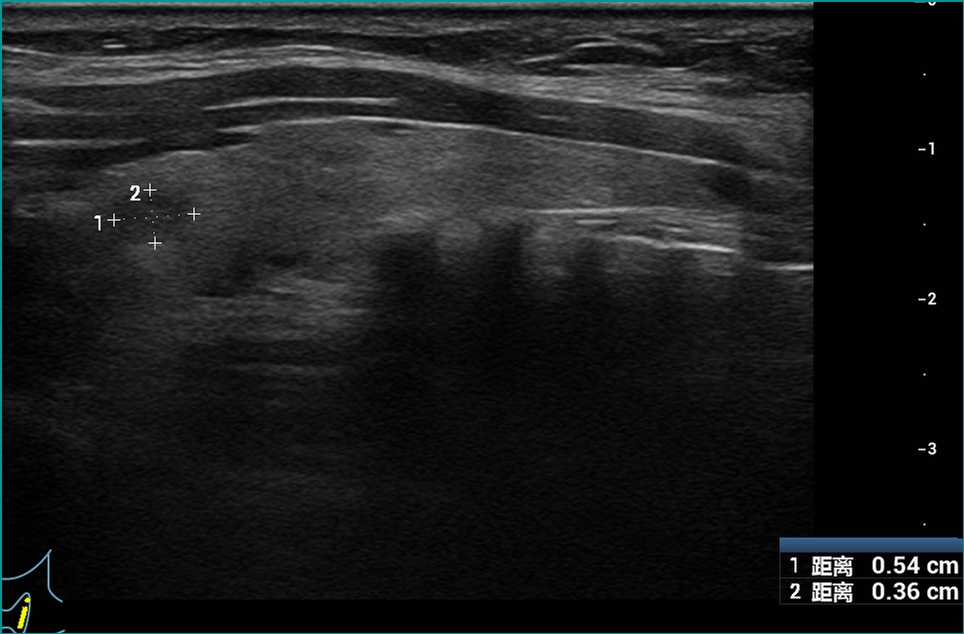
Ultrasound of the thyroid and neck.
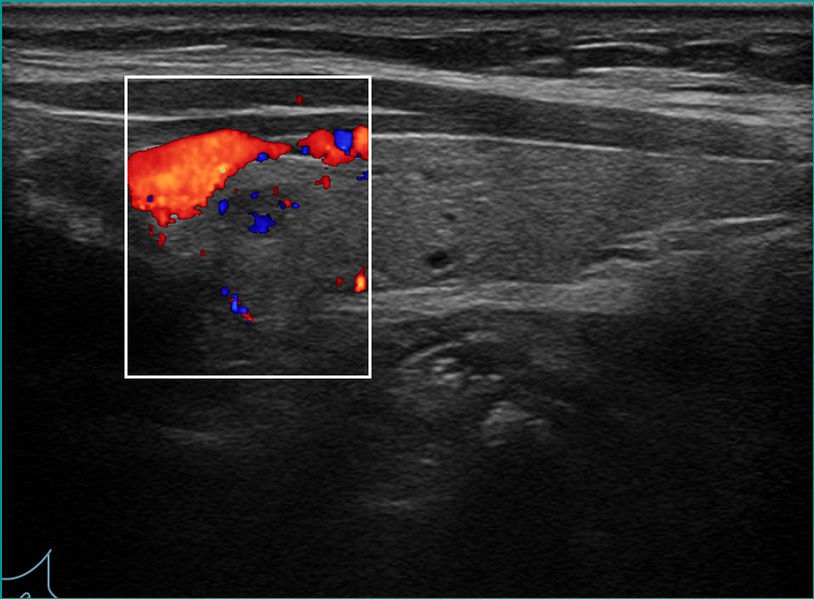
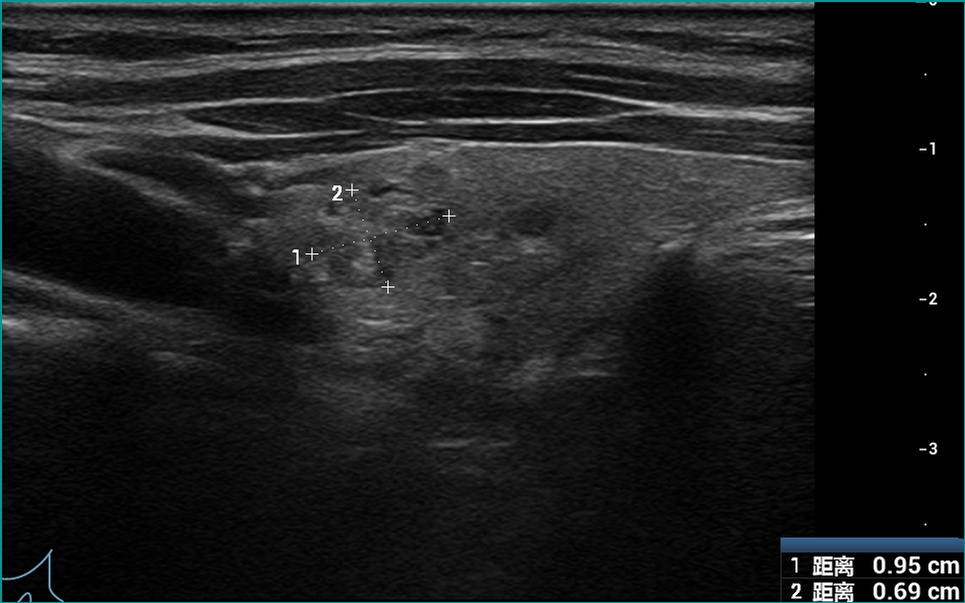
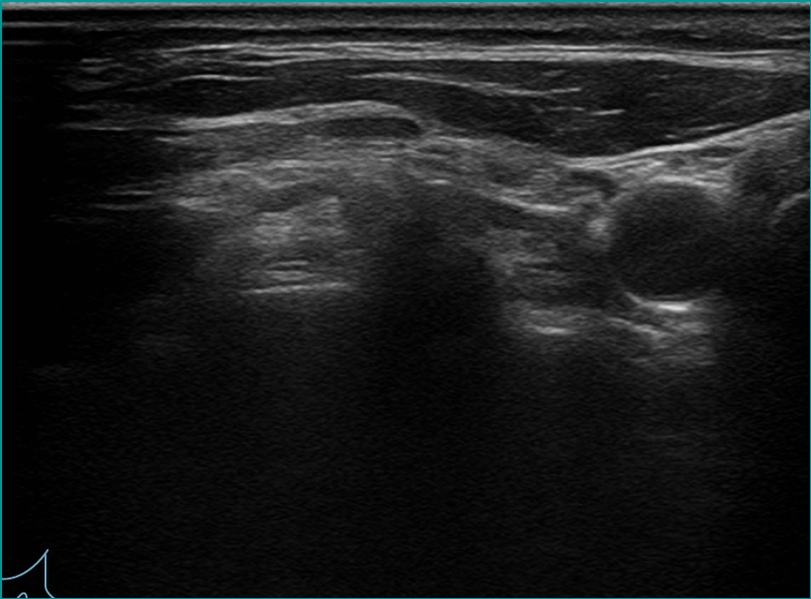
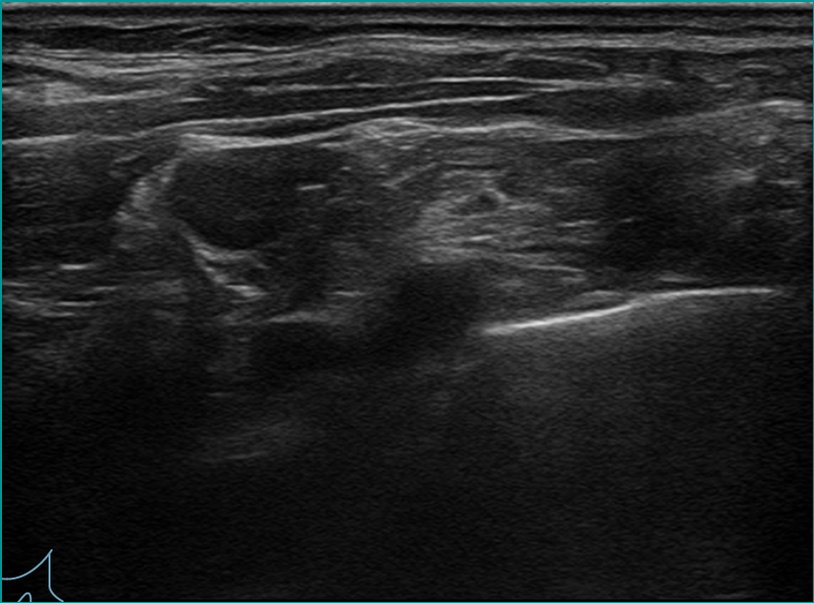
B-mode: images 1, 3, 4 and 5. Colour Doppler: image 2. Transverse: image 4. Longitudinal: images 1 and 2. Calipers are placed on images 1 and 3.
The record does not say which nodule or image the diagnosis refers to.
Pathology after thyroid surgery: benign.